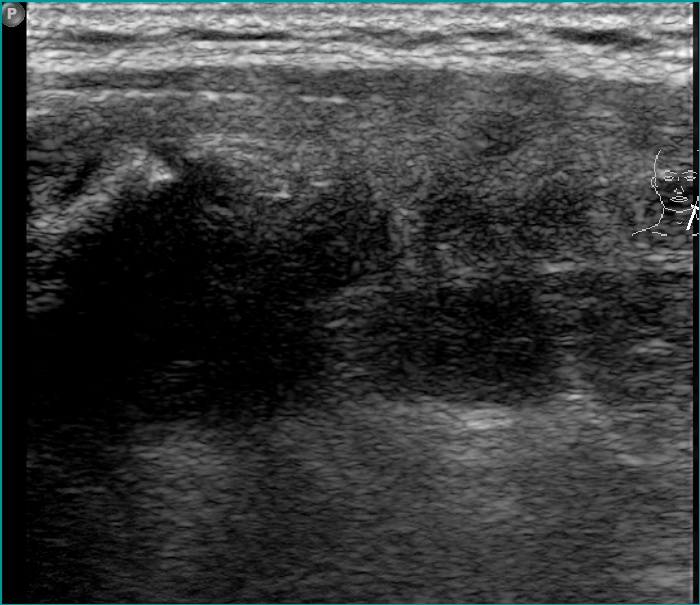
Ultrasound of the thyroid gland.
Image 1: B-mode.
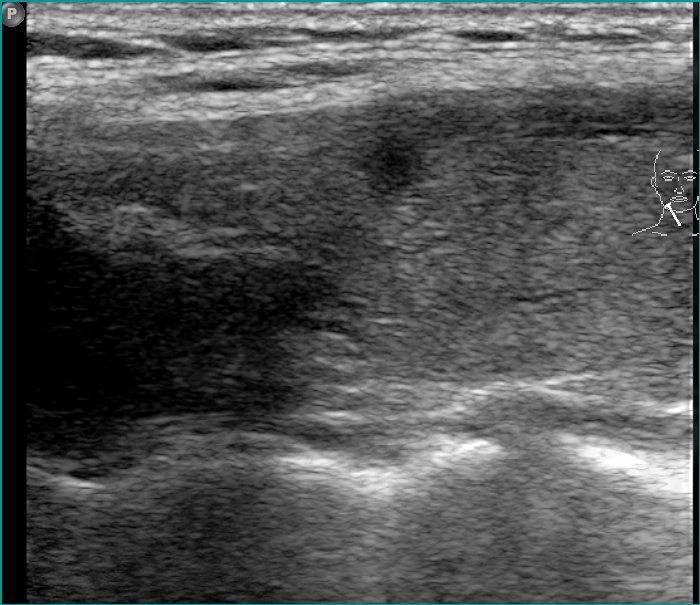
Image 2: B-mode.
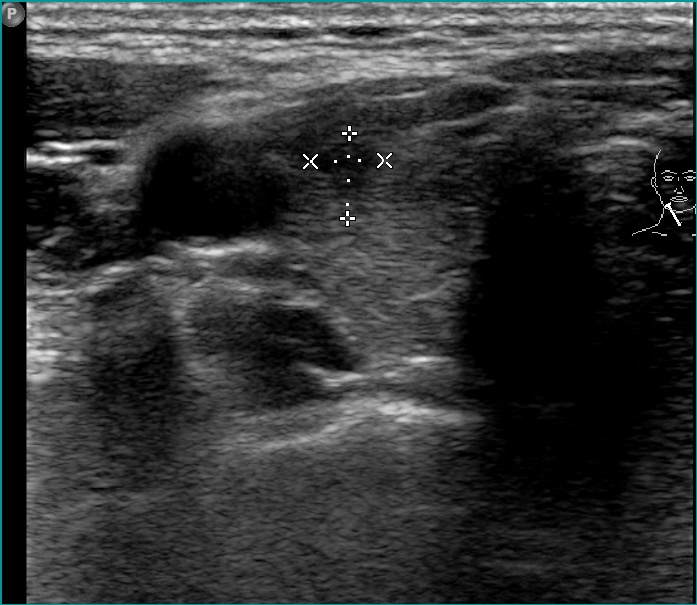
Image 3: B-mode, with calipers.
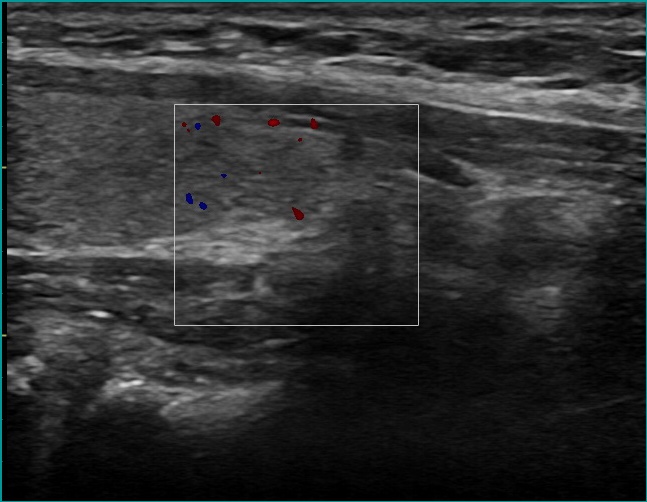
Image 4: Doppler.
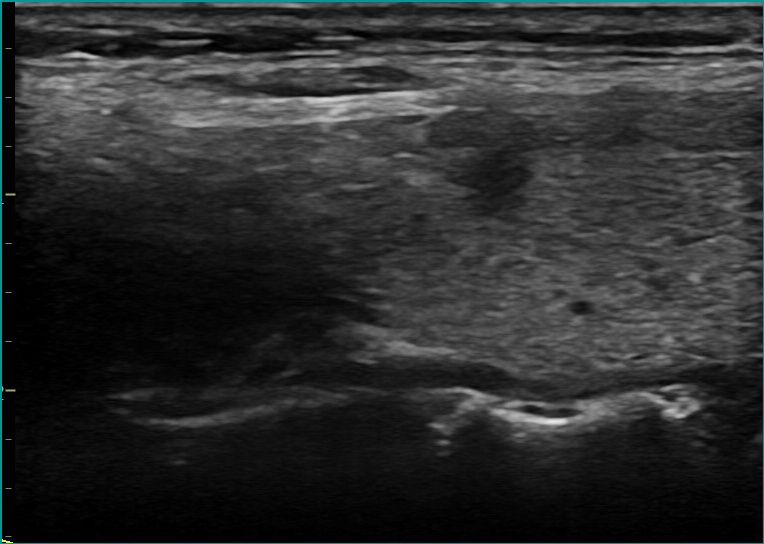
Image 5: B-mode.
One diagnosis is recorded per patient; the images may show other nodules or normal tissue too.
Postoperative pathology: malignant.